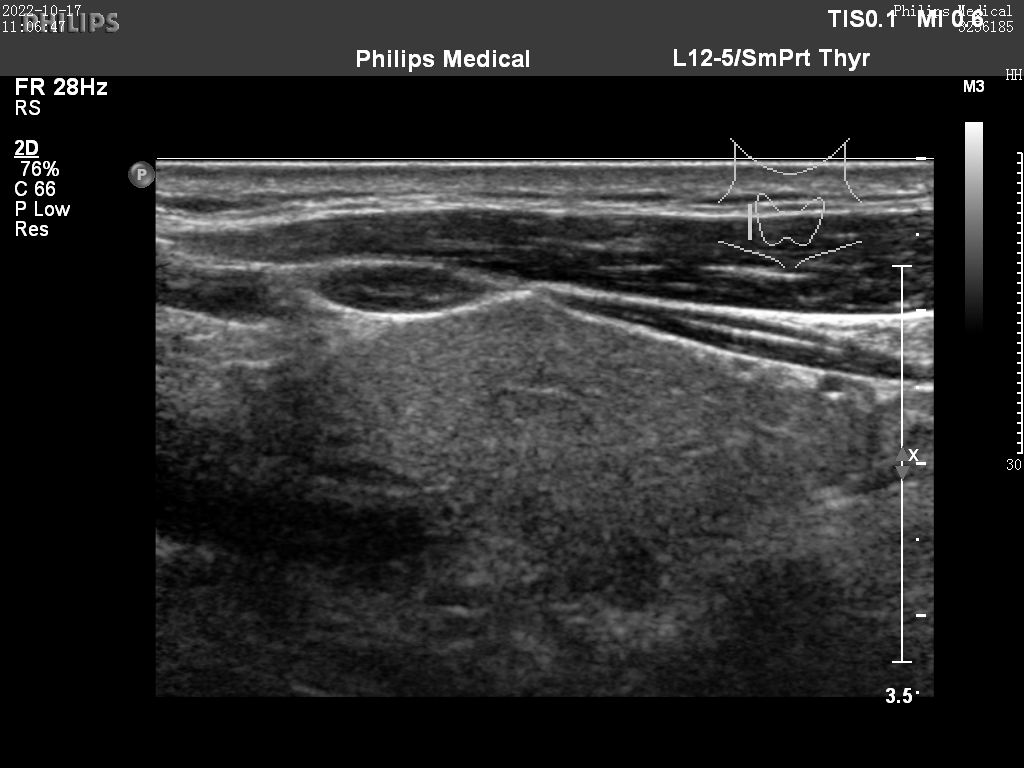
Thyroid ultrasound examination.
Image 1: Grey-scale.
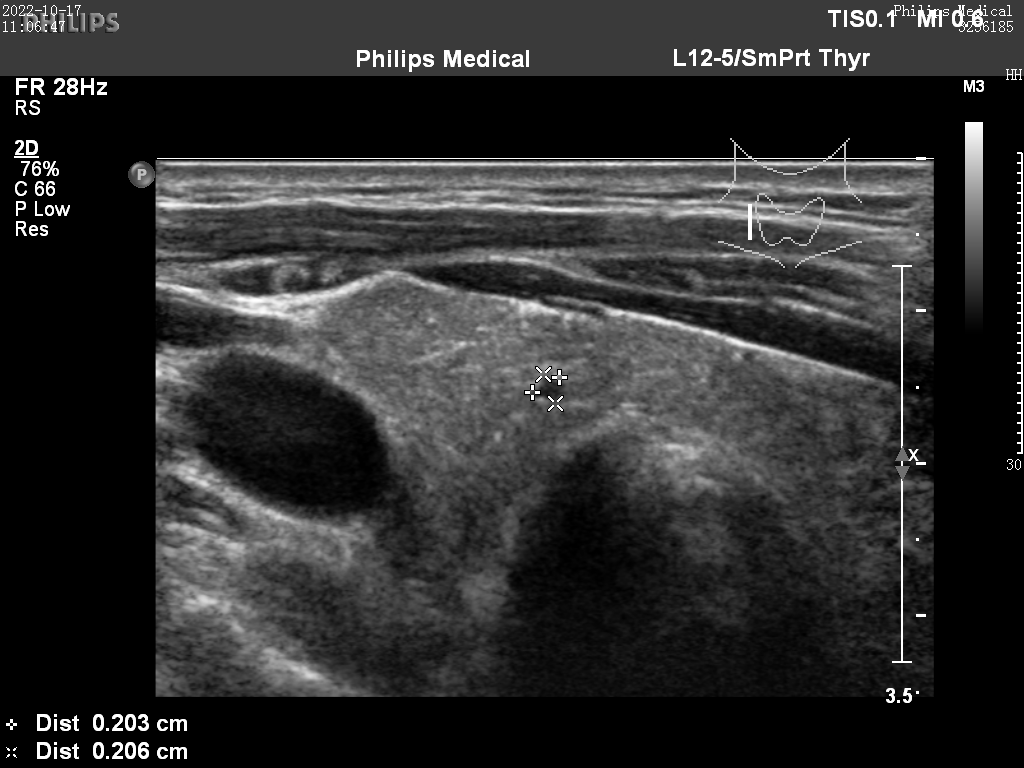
Image 2: Grey-scale, with calipers.
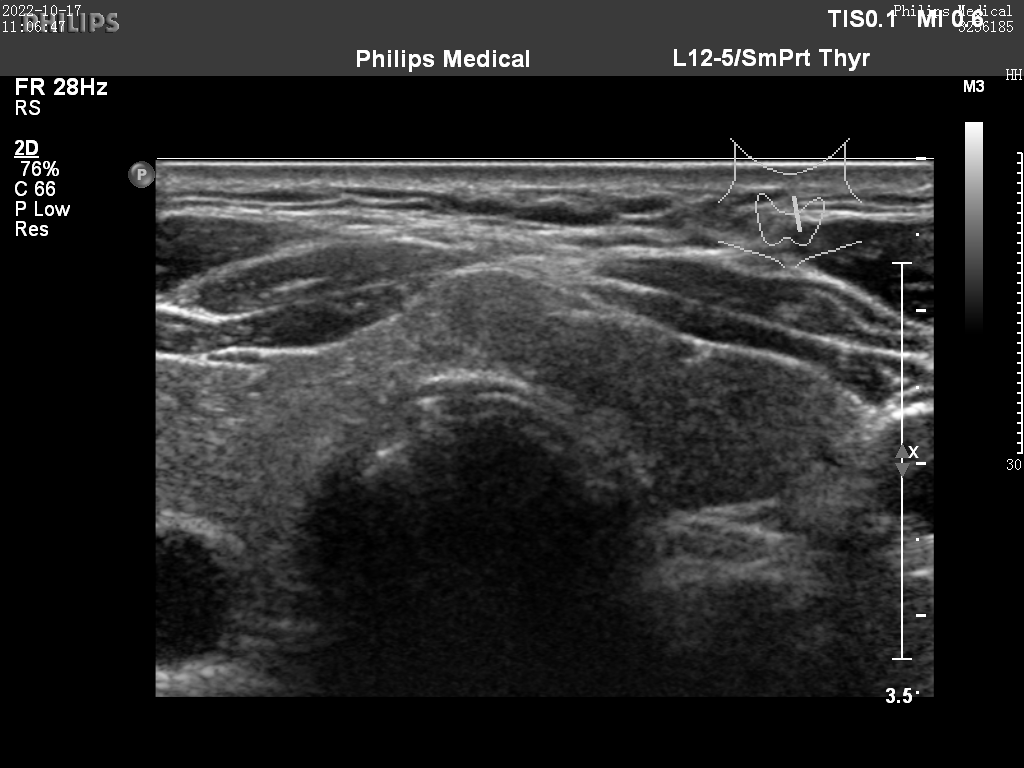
Image 3: Grey-scale, transverse.
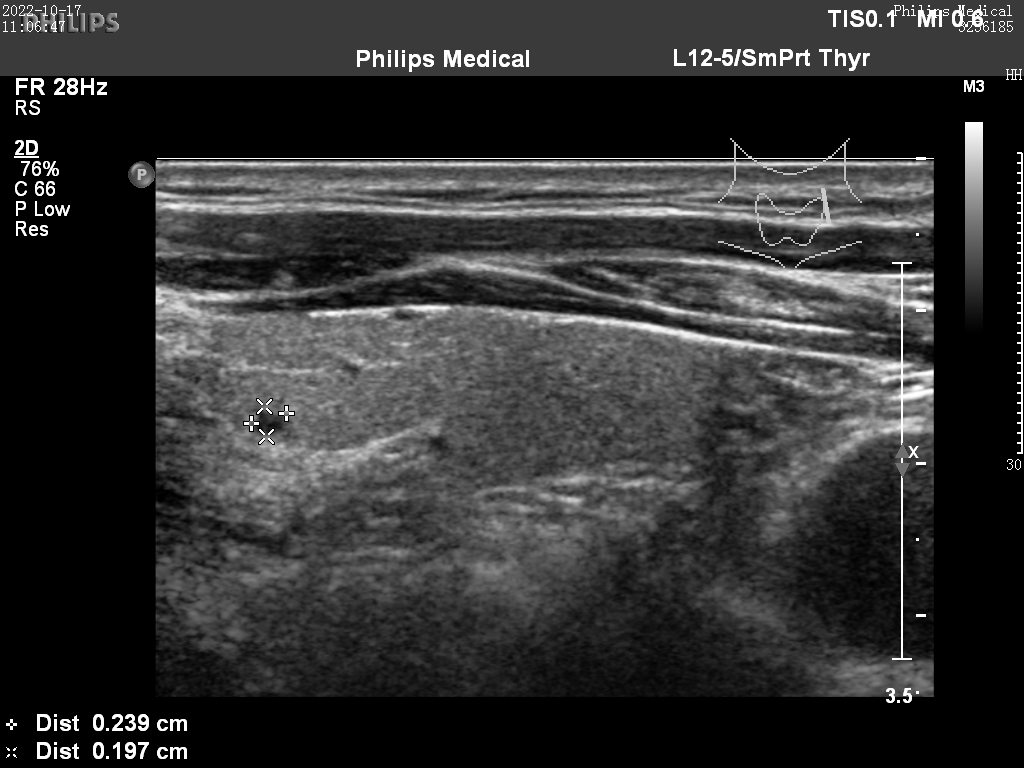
Image 4: Grey-scale, with calipers.
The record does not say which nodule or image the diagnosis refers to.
Final histological diagnosis after thyroidectomy: benign.